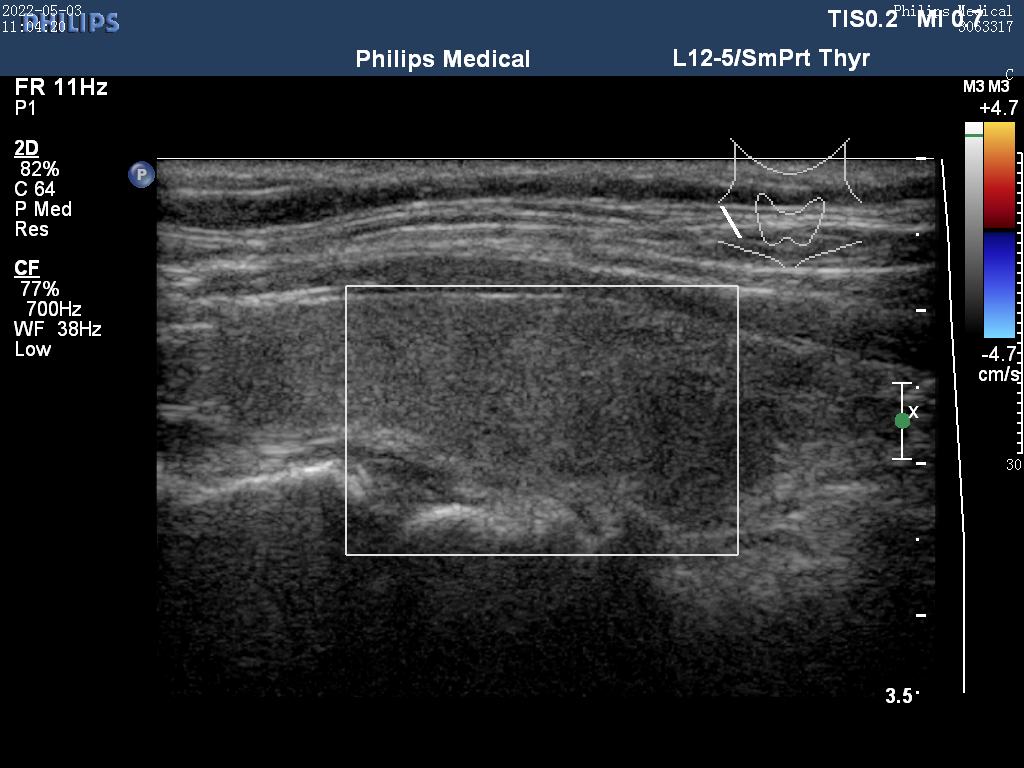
Neck ultrasound for thyroid disease.
Image 1: Colour Doppler, longitudinal.
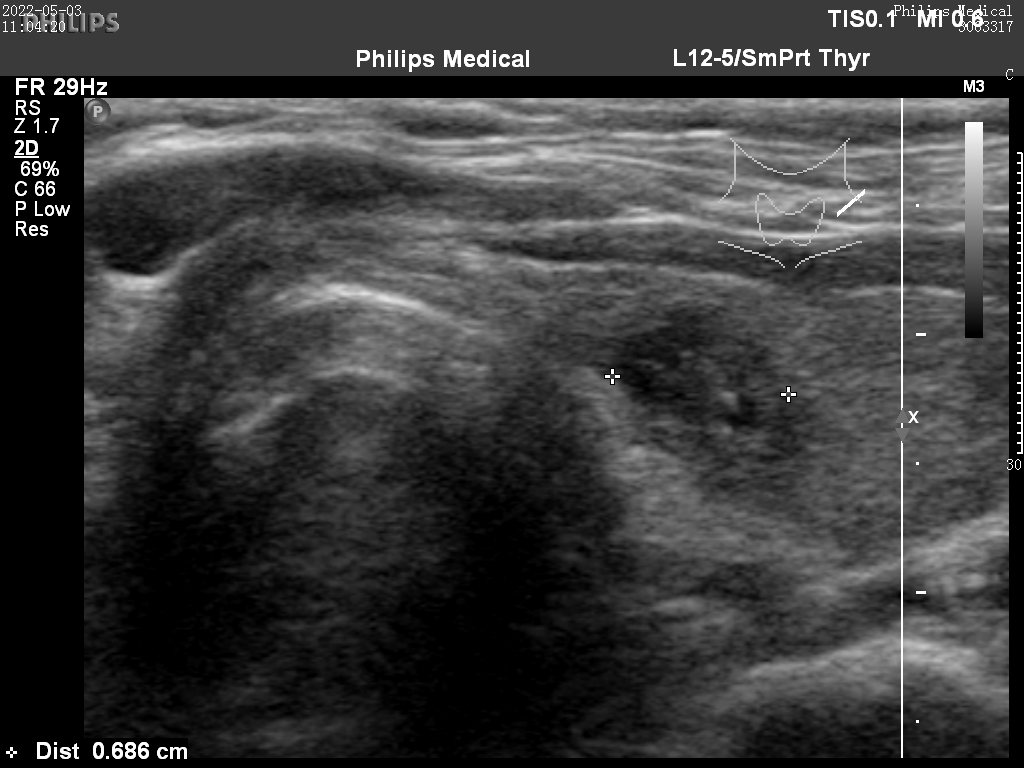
Image 2: Grey-scale, with calipers.
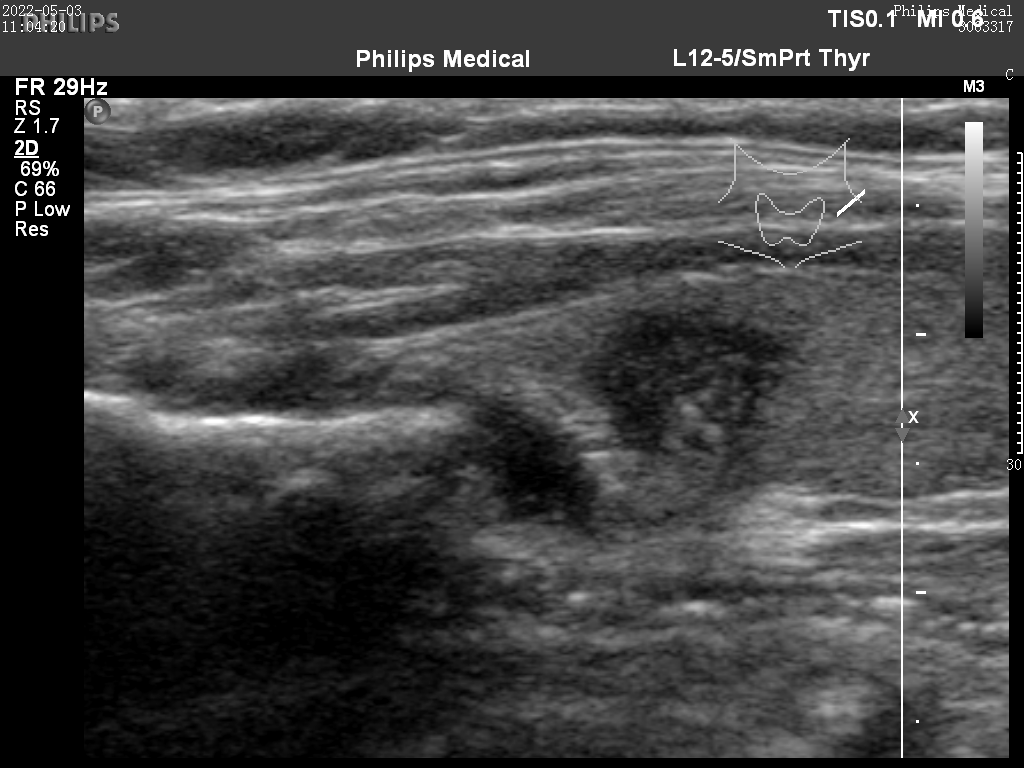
Image 3: Grey-scale.
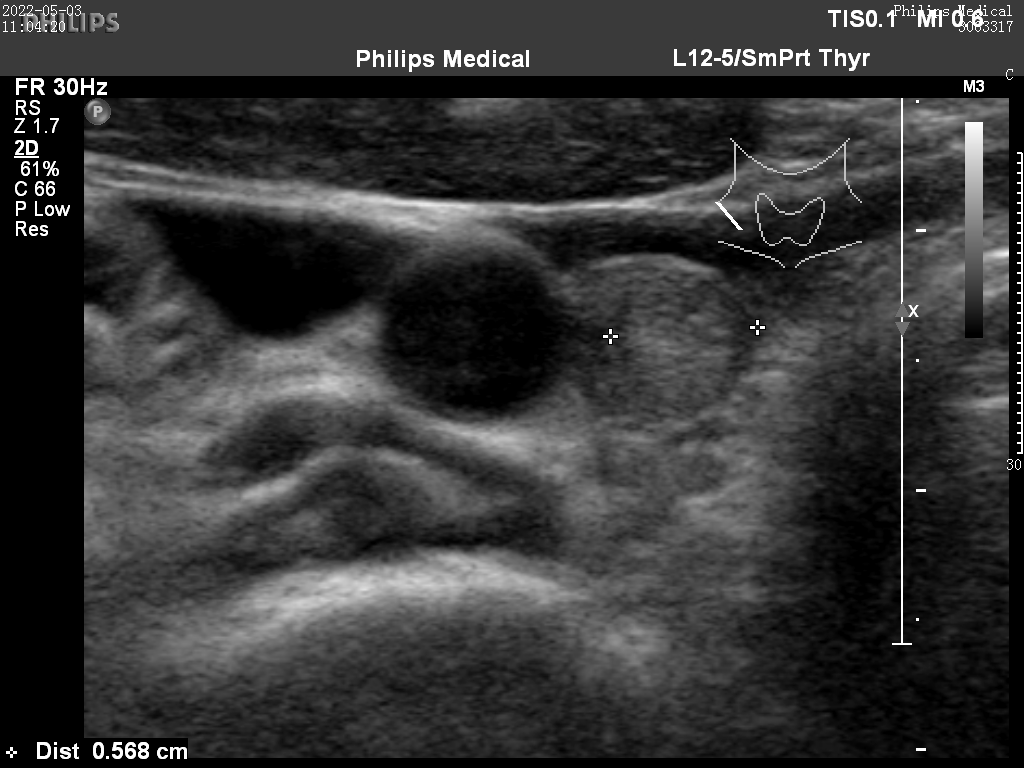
Image 4: Grey-scale, with calipers.
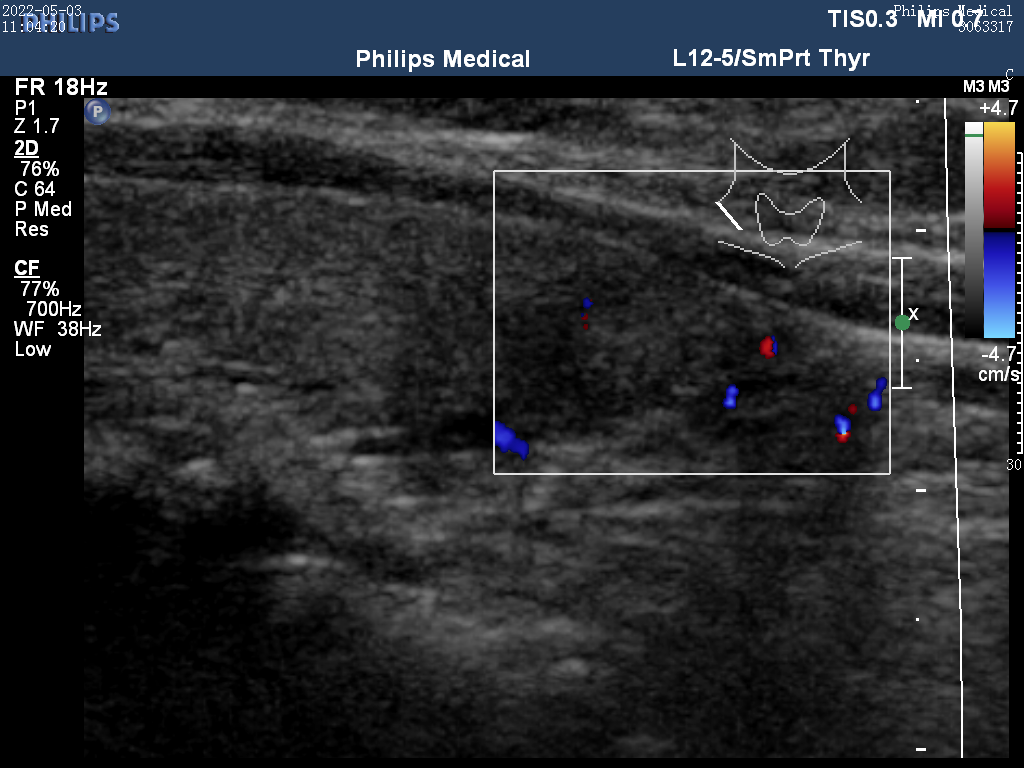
Image 5: Colour Doppler.
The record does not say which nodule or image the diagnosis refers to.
Final histological diagnosis after thyroidectomy: malignant.